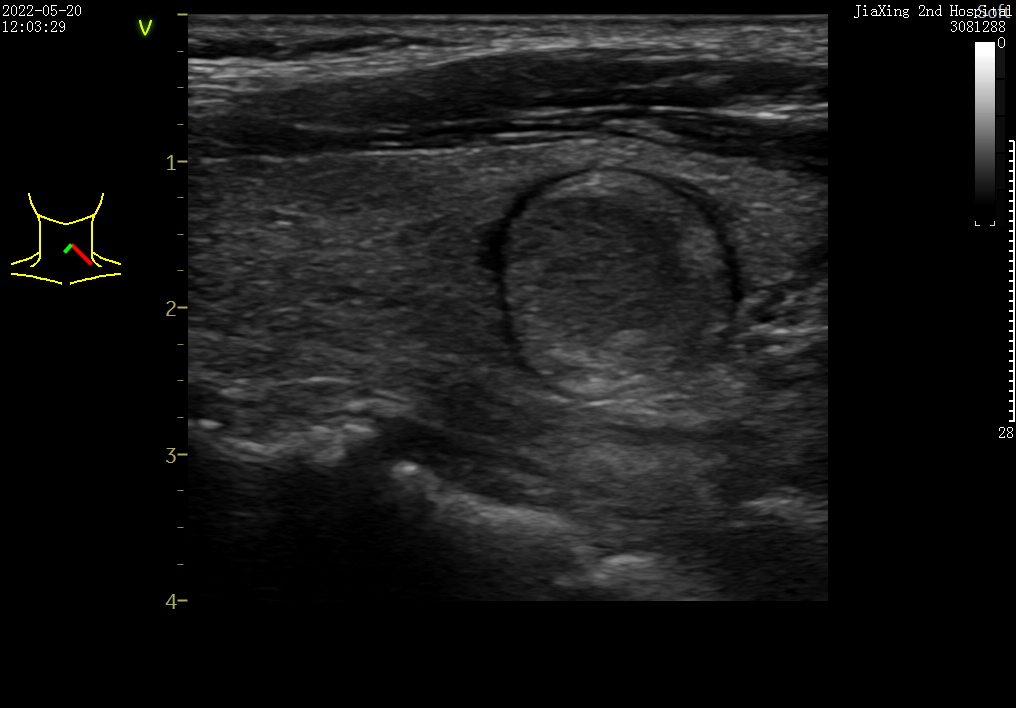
Thyroid ultrasound examination.
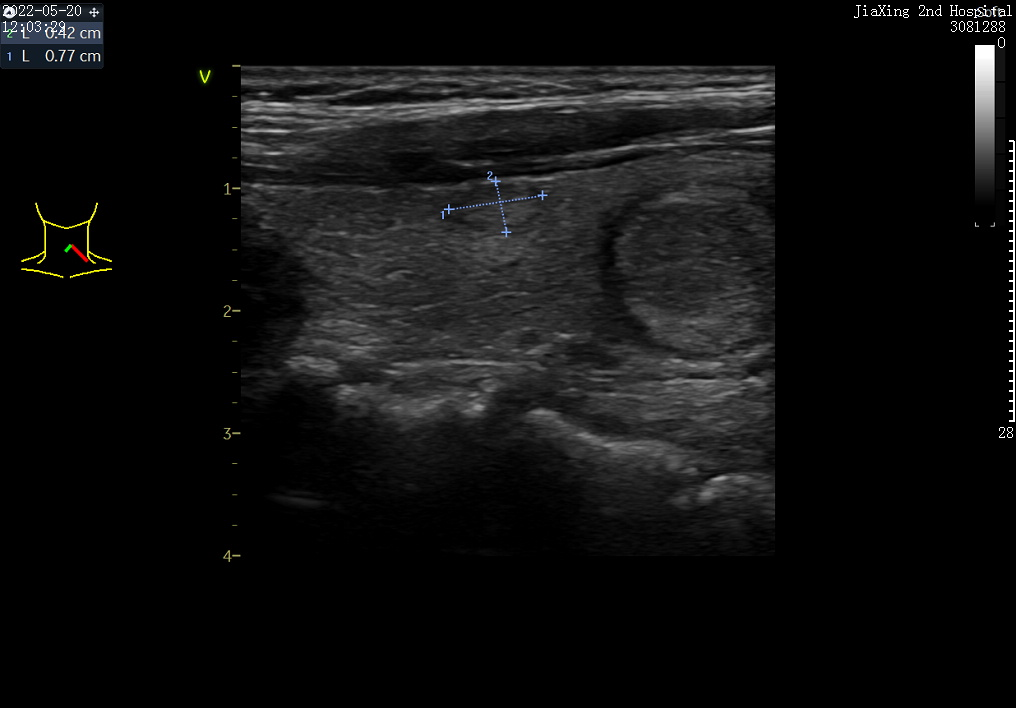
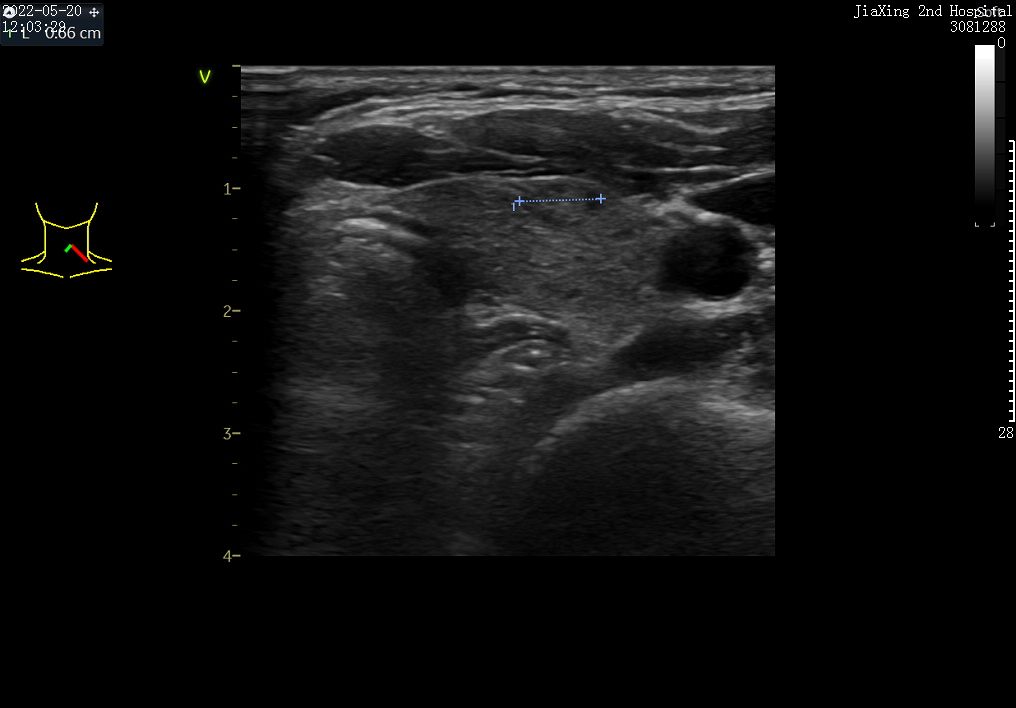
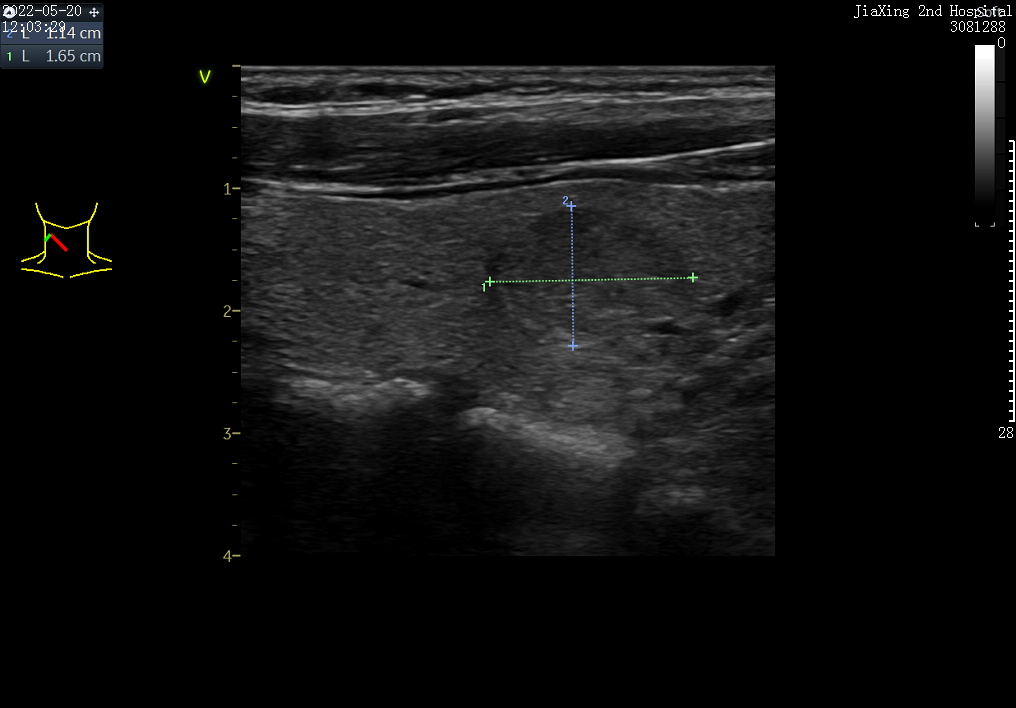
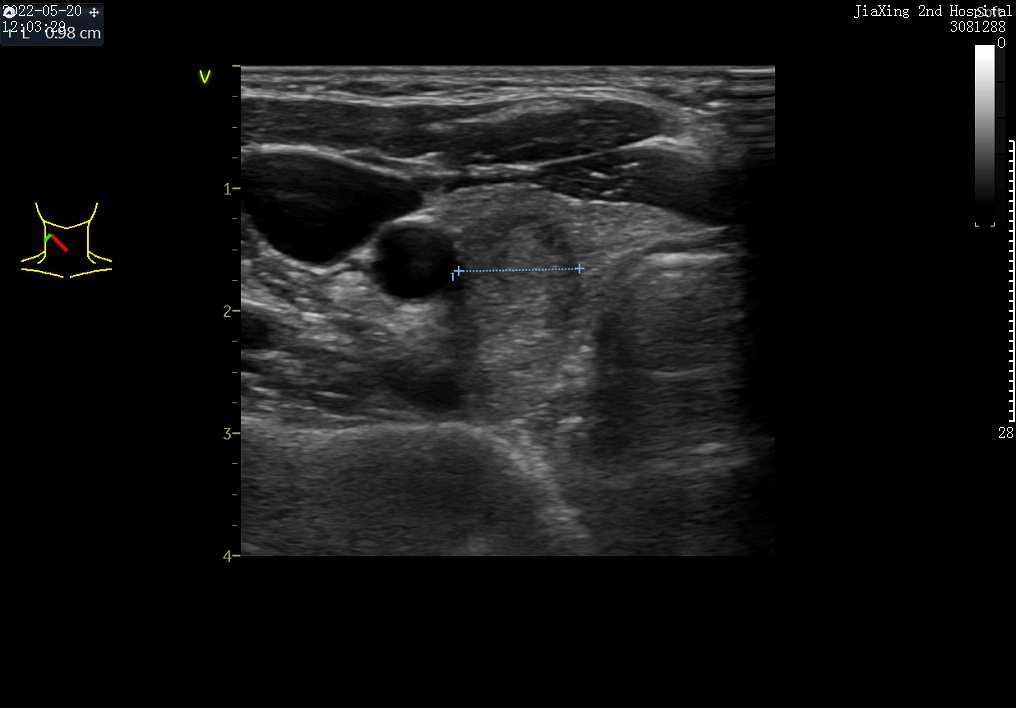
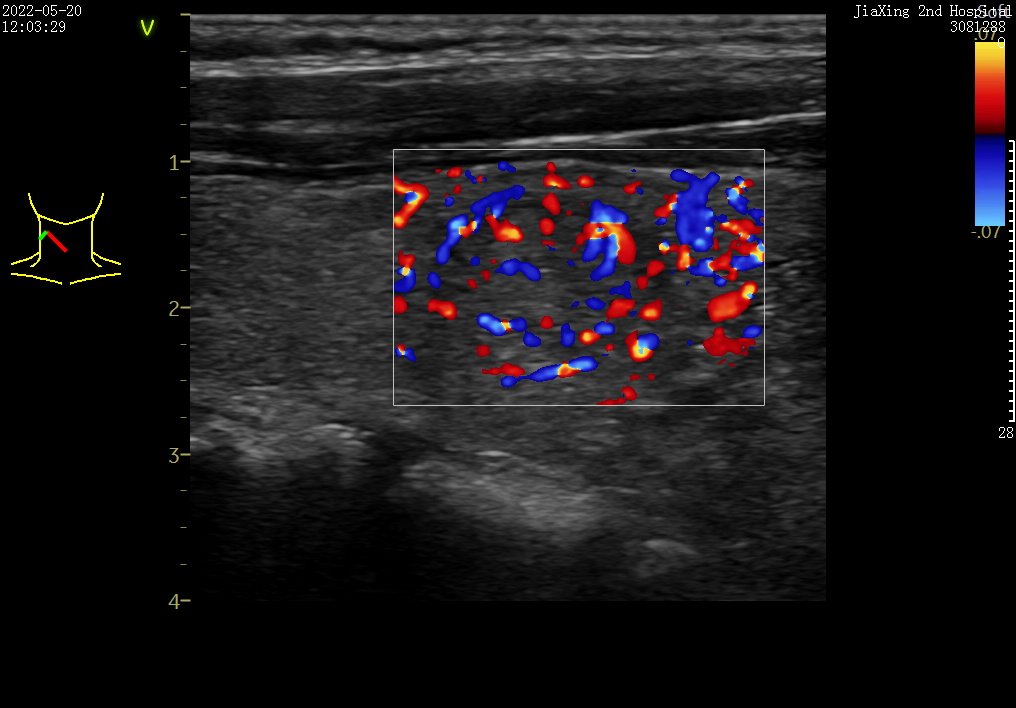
Grey-scale: images 1, 2, 3, 4 and 5. Colour Doppler: image 6. Calipers are placed on images 2, 3, 4 and 5.
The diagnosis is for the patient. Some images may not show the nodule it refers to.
Pathology outcome: malignant.